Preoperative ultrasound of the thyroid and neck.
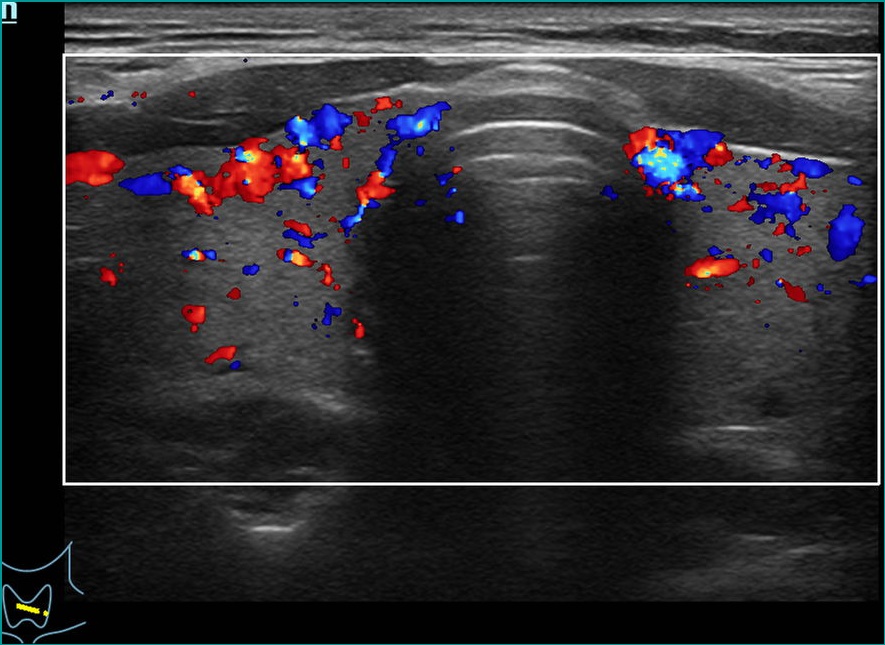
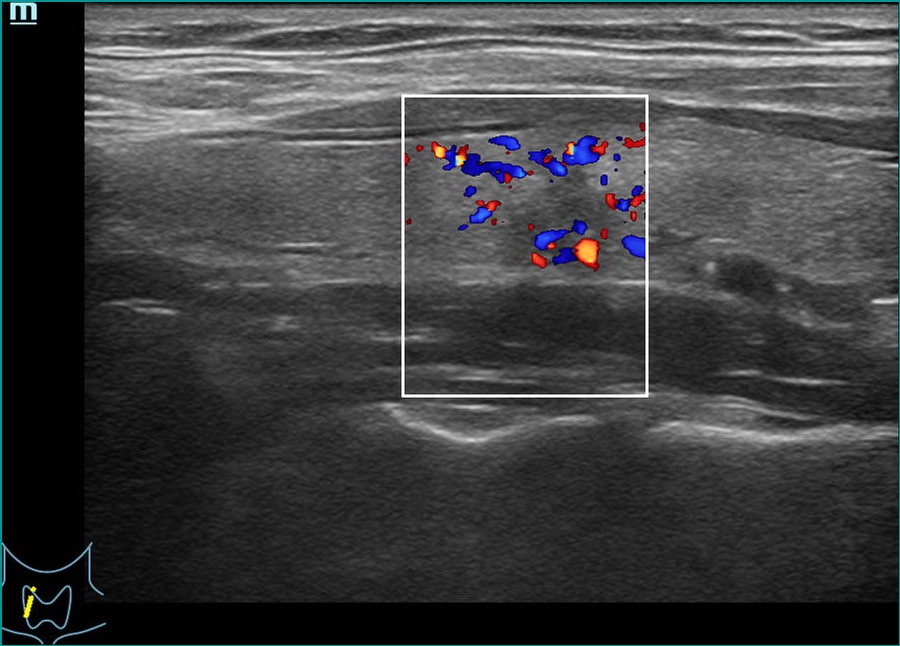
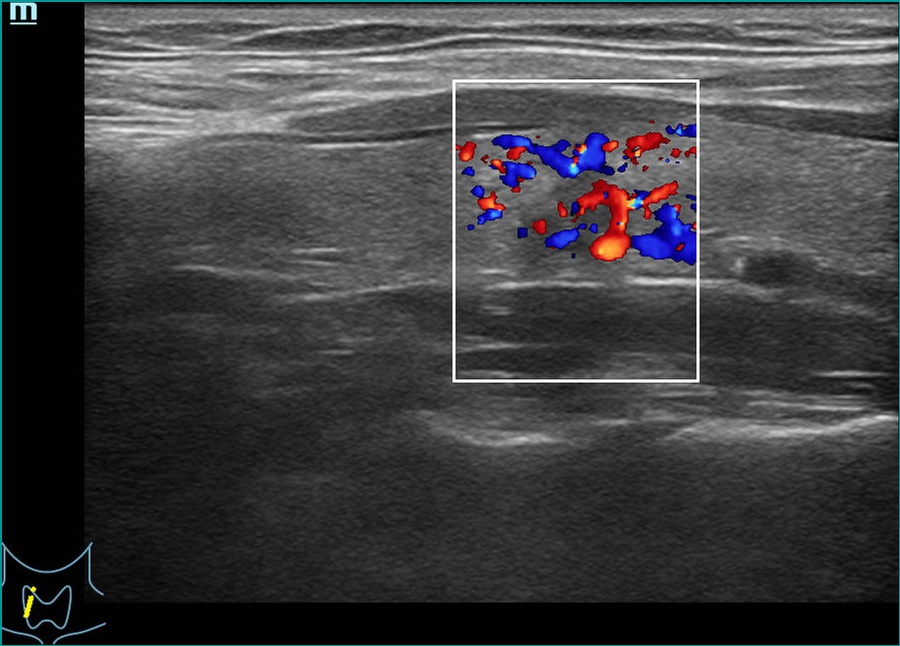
Colour Doppler: all images. Transverse: image 1. Longitudinal: images 2 and 3. No calipers are shown.
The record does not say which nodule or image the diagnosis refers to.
Surgical histology: malignant.